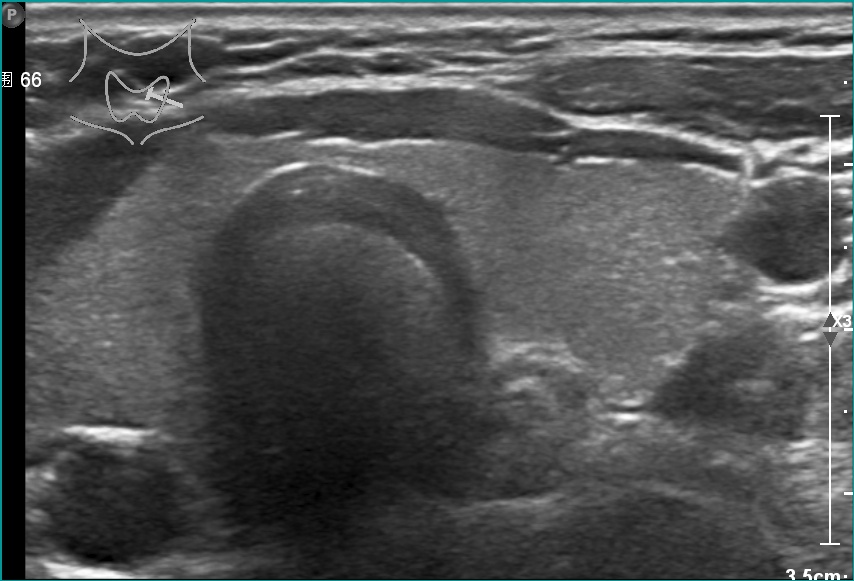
Thyroid and neck sonography.
Image 1: Grey-scale, transverse.
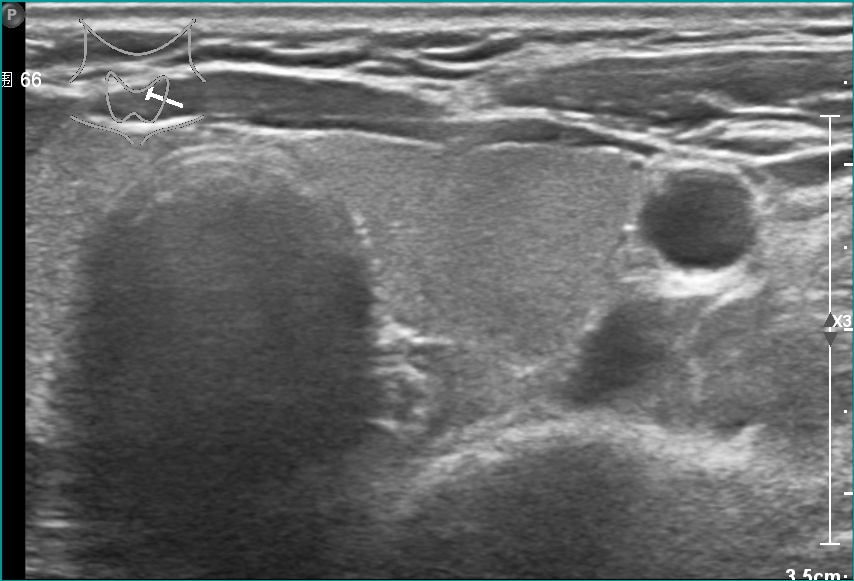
Image 2: Grey-scale, transverse.
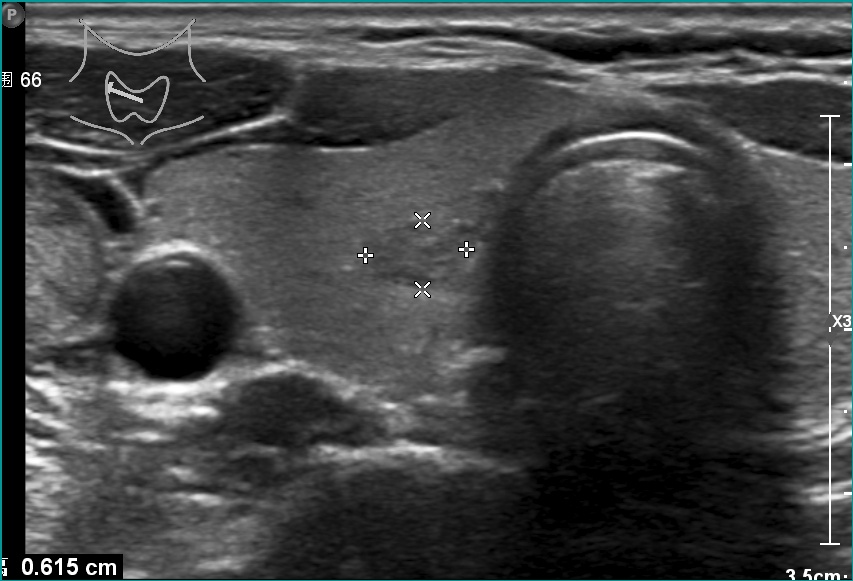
Image 3: Grey-scale, transverse, with calipers.
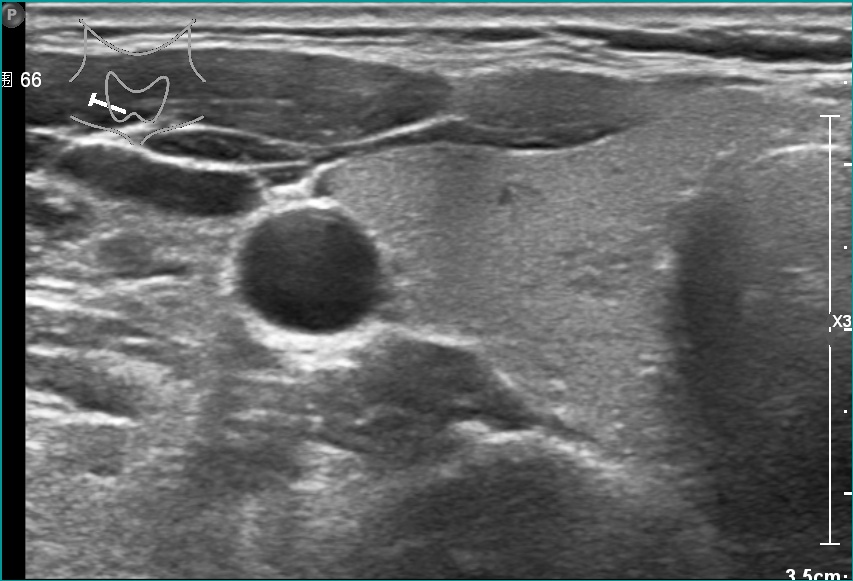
Image 4: Grey-scale, transverse.
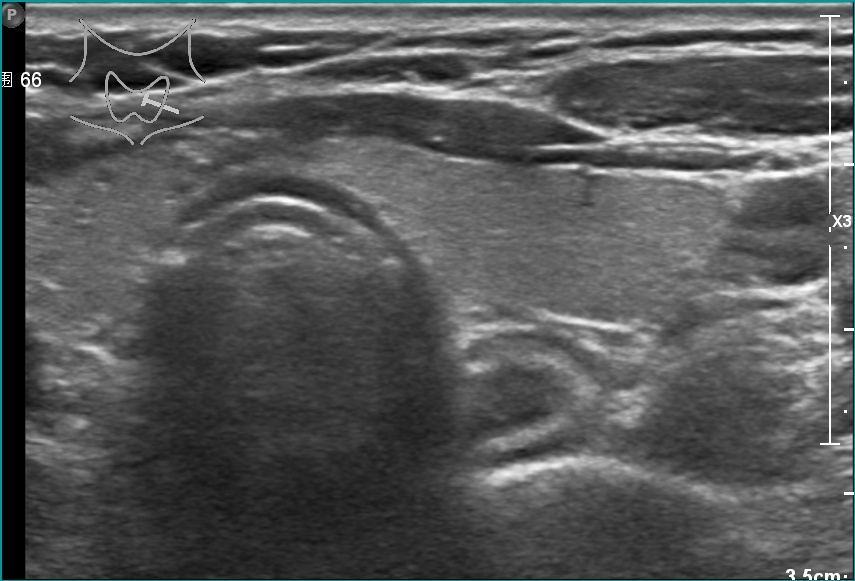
Image 5: Grey-scale, transverse.
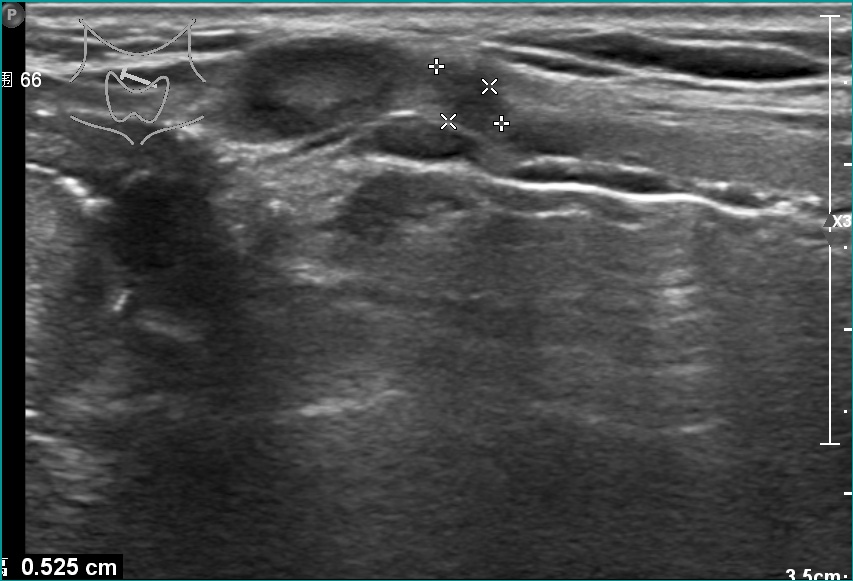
Image 6: Grey-scale, with calipers.
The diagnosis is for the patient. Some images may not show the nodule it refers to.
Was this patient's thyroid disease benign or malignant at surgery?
Malignant.